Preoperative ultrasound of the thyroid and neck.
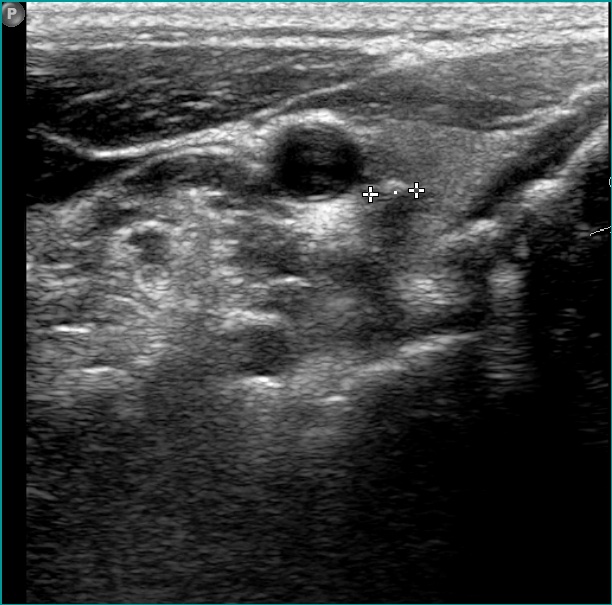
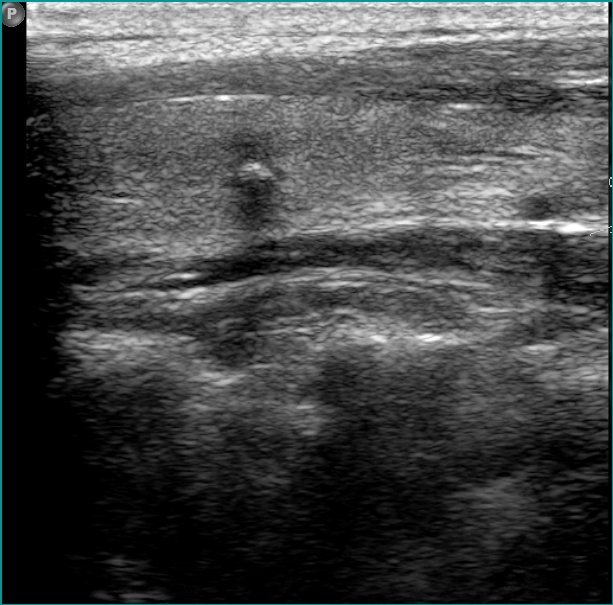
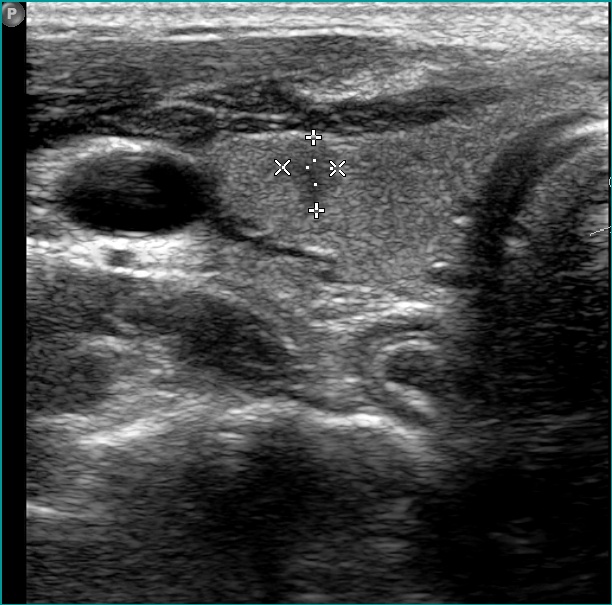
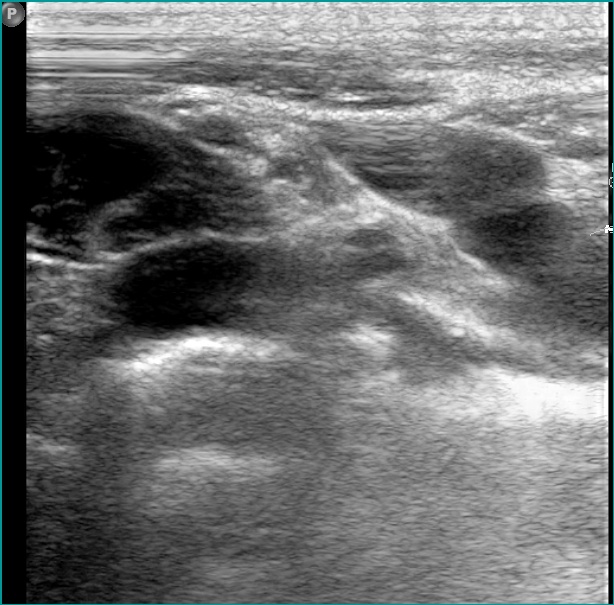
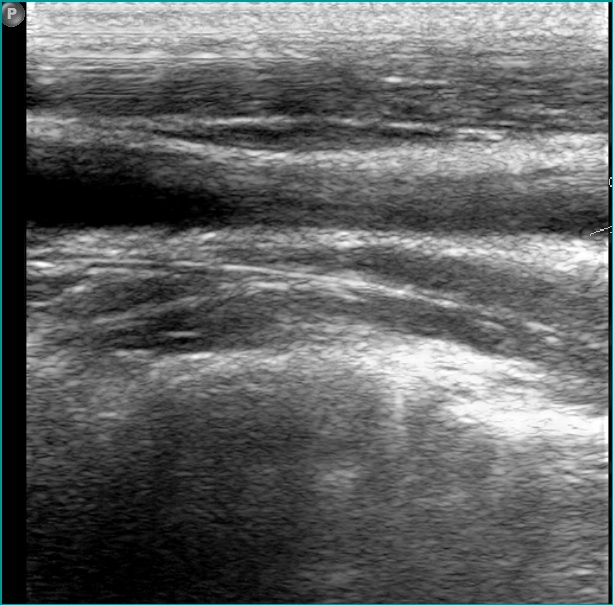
B-mode: all images. Transverse: image 3. Longitudinal: image 2. Calipers are placed on images 1 and 3.
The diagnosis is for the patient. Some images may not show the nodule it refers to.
Histology (surgical specimen): malignant.